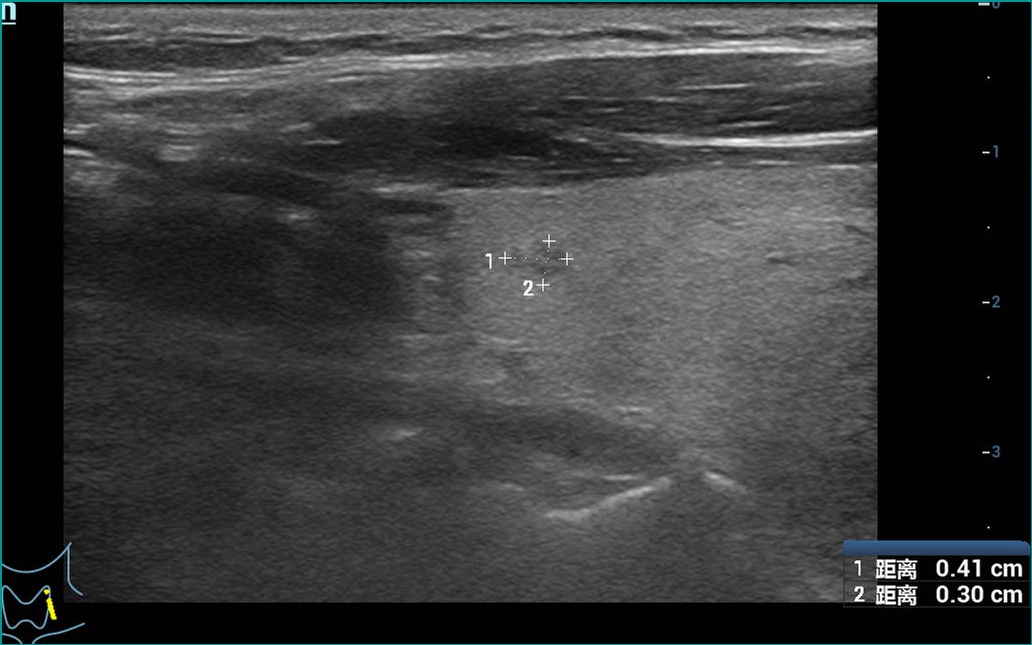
Ultrasound of the thyroid and neck.
Image 1: B-mode, longitudinal, with calipers.
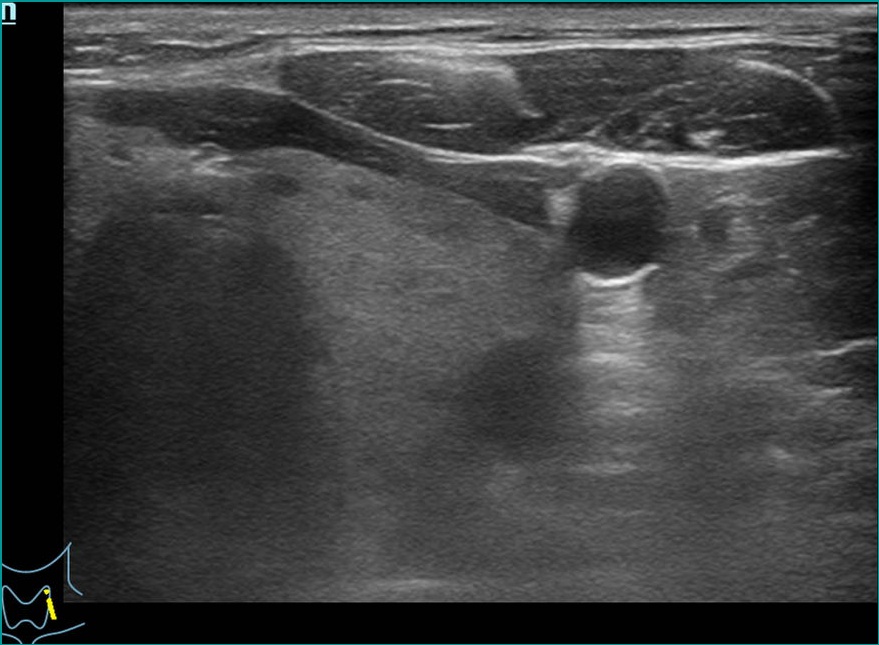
Image 2: B-mode.
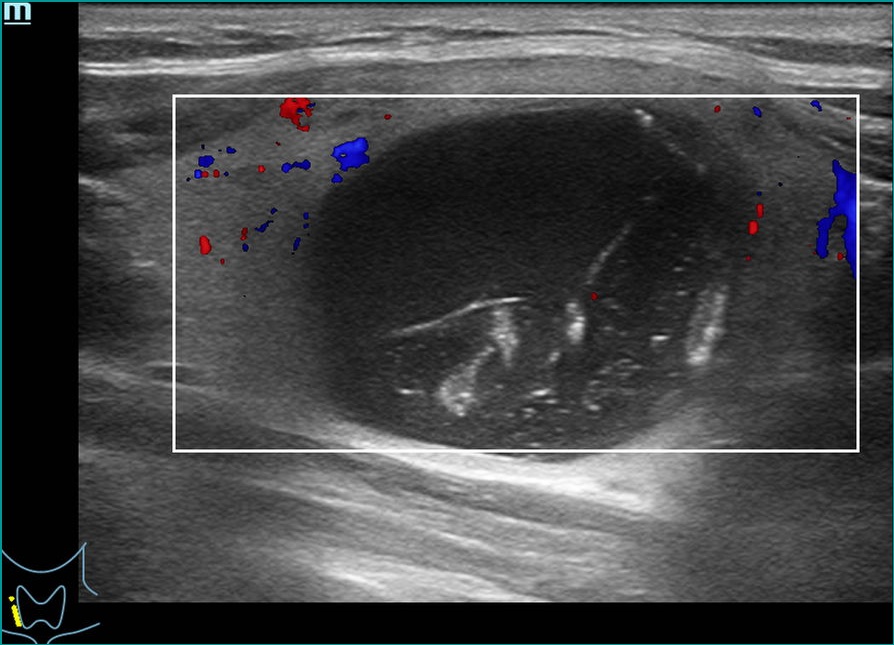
Image 3: Colour Doppler.
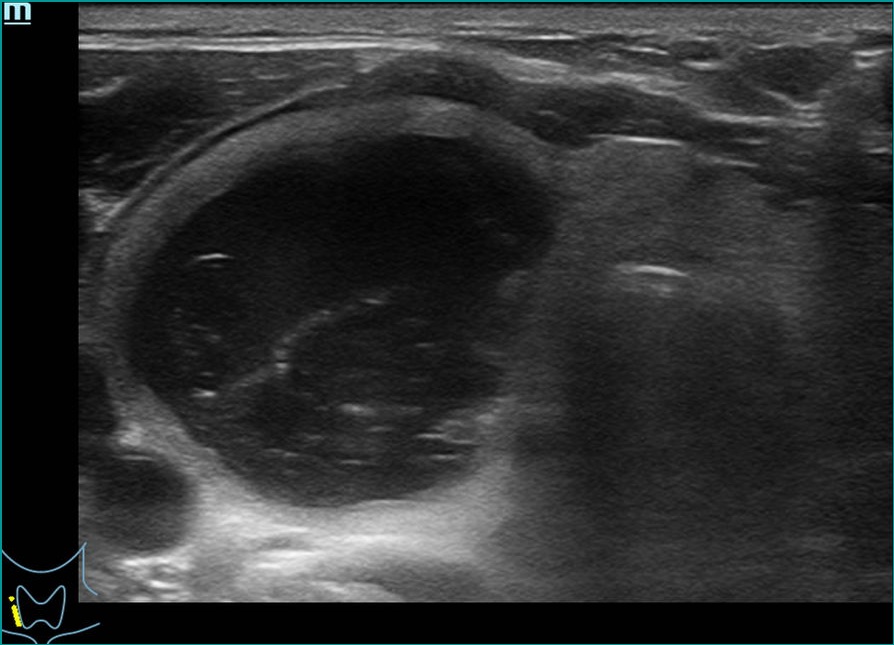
Image 4: B-mode.
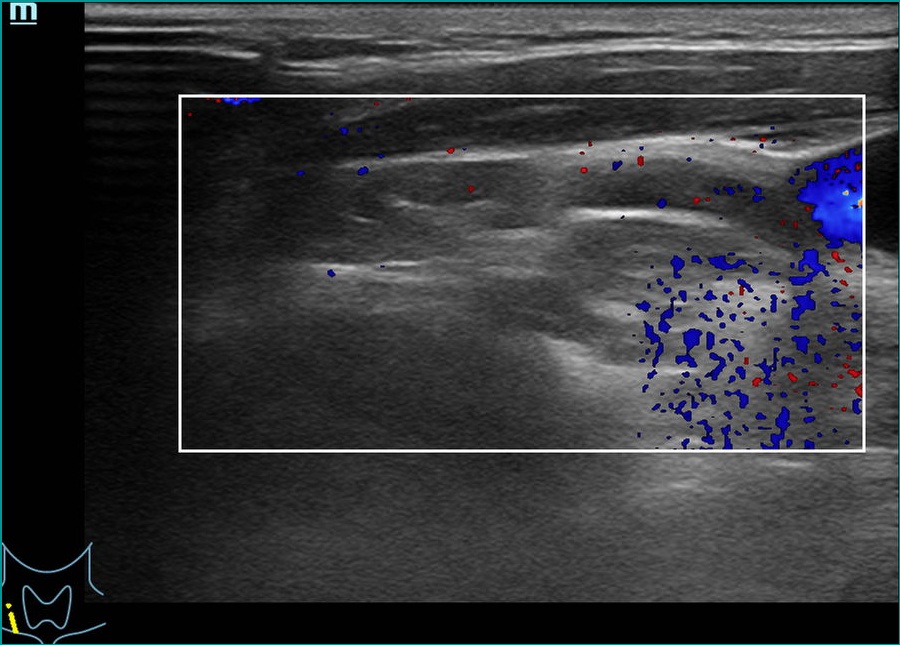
Image 5: Colour Doppler, longitudinal.
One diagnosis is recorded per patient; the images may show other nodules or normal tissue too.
The thyroid tissue removed at surgery was benign on histology.